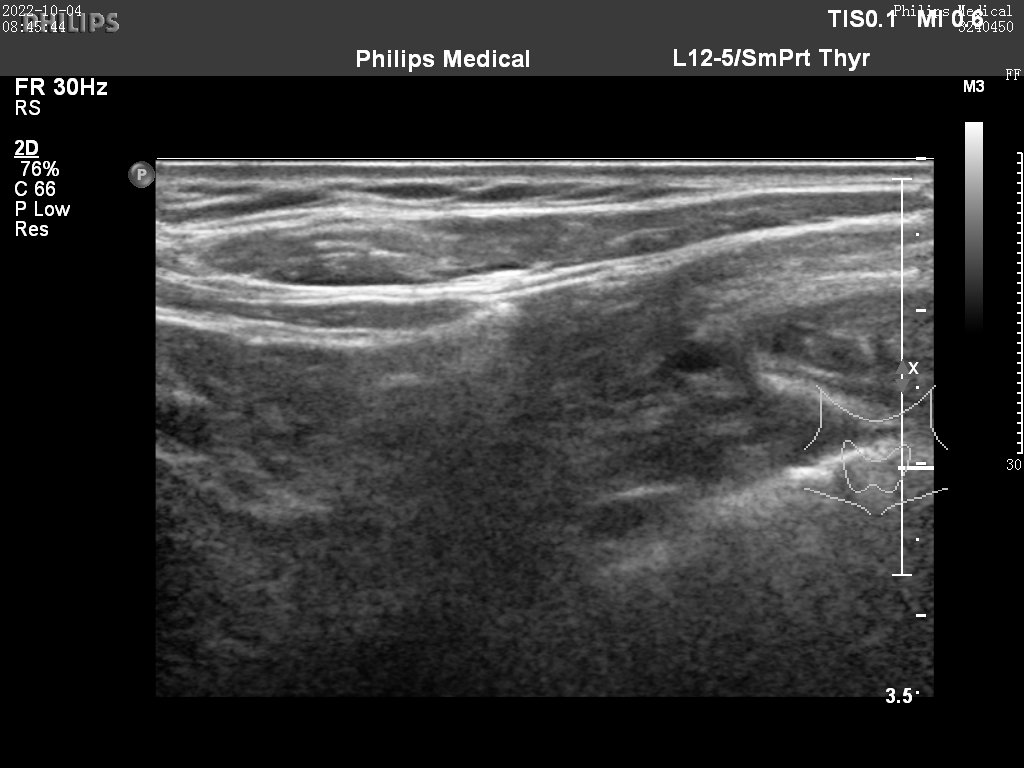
Thyroid and neck sonography.
Image 1: B-mode.
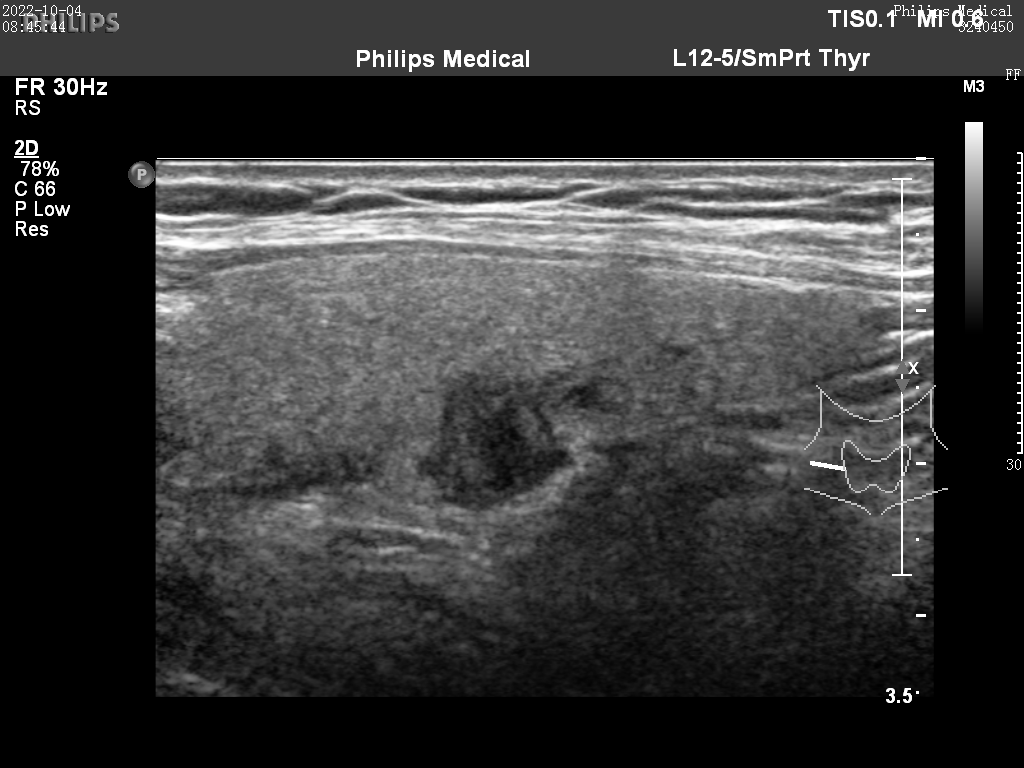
Image 2: B-mode.
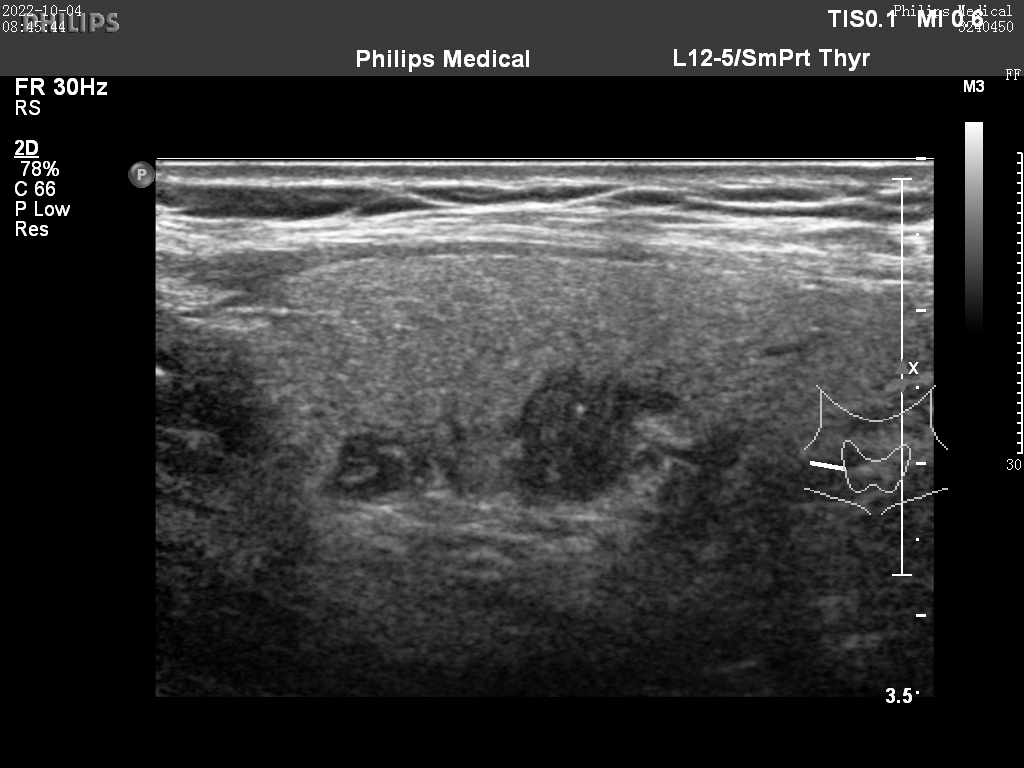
Image 3: B-mode.
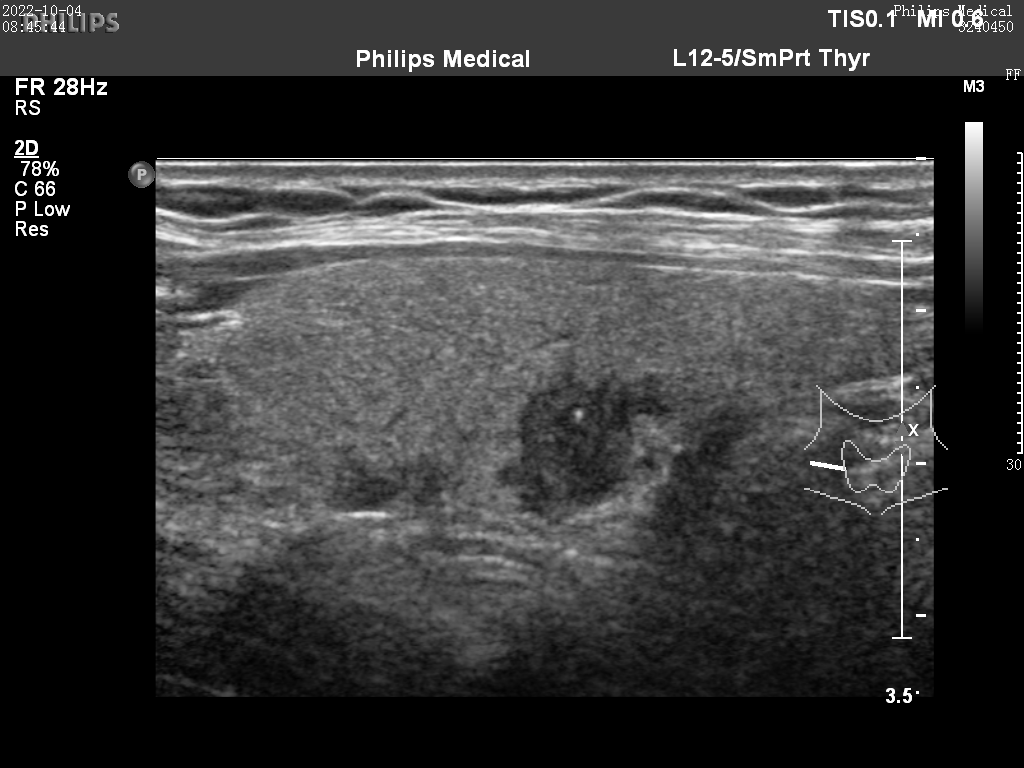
Image 4: B-mode.
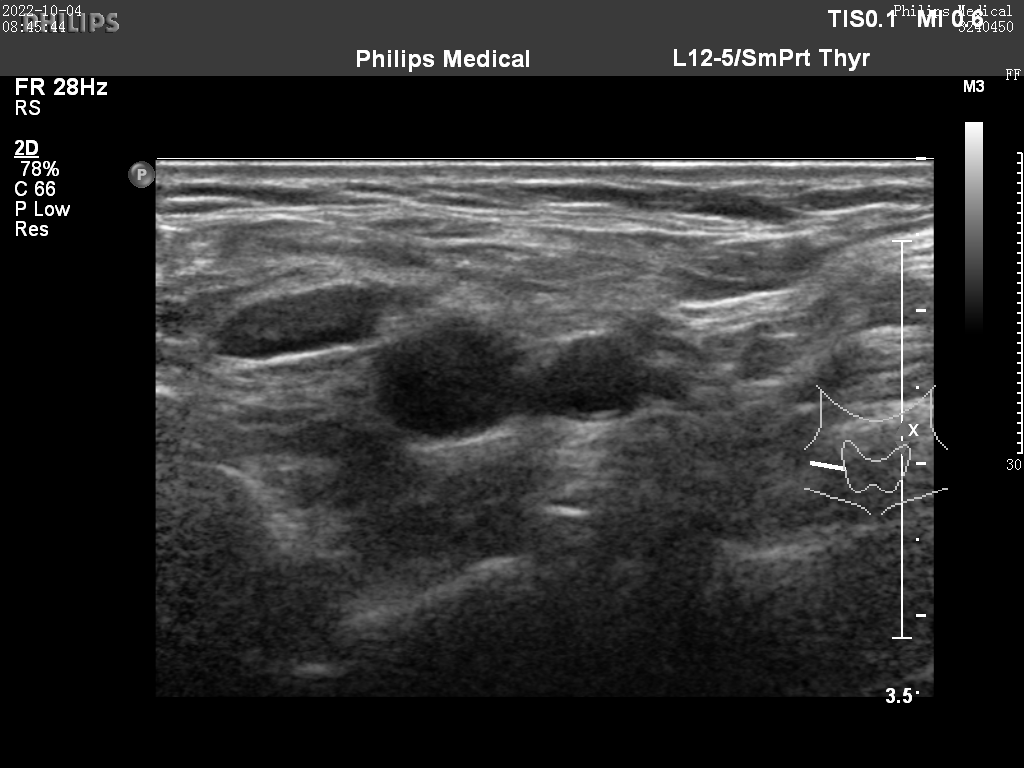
Image 5: B-mode.
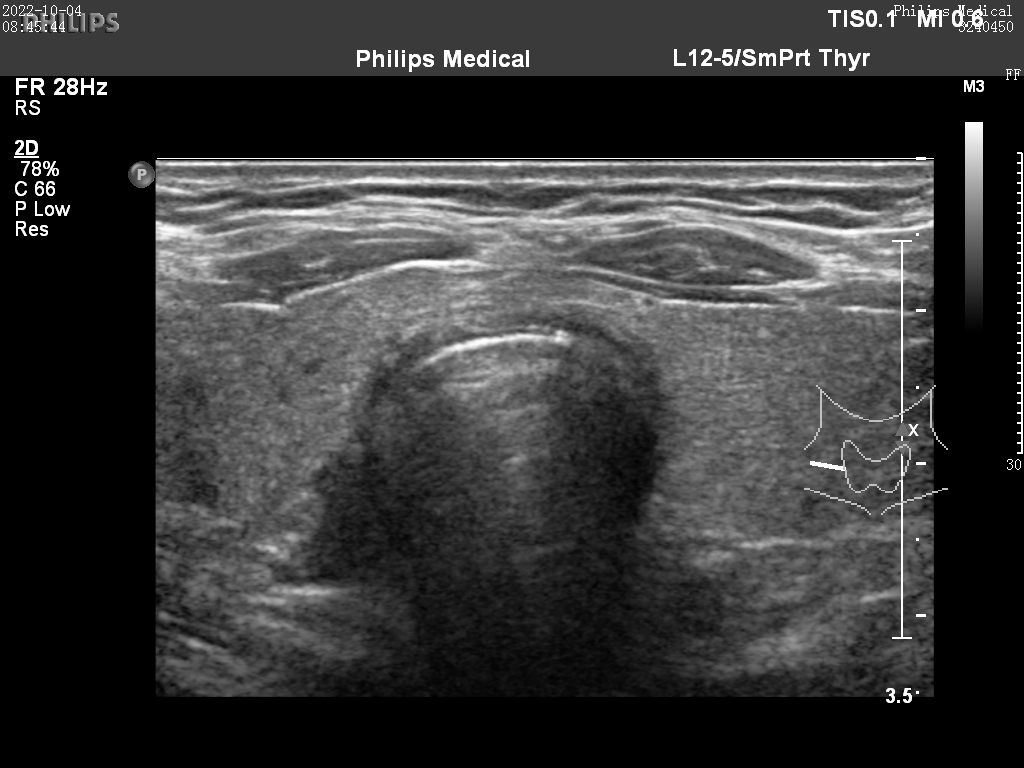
Image 6: B-mode.
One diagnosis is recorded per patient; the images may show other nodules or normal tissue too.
Histology (surgical specimen): malignant.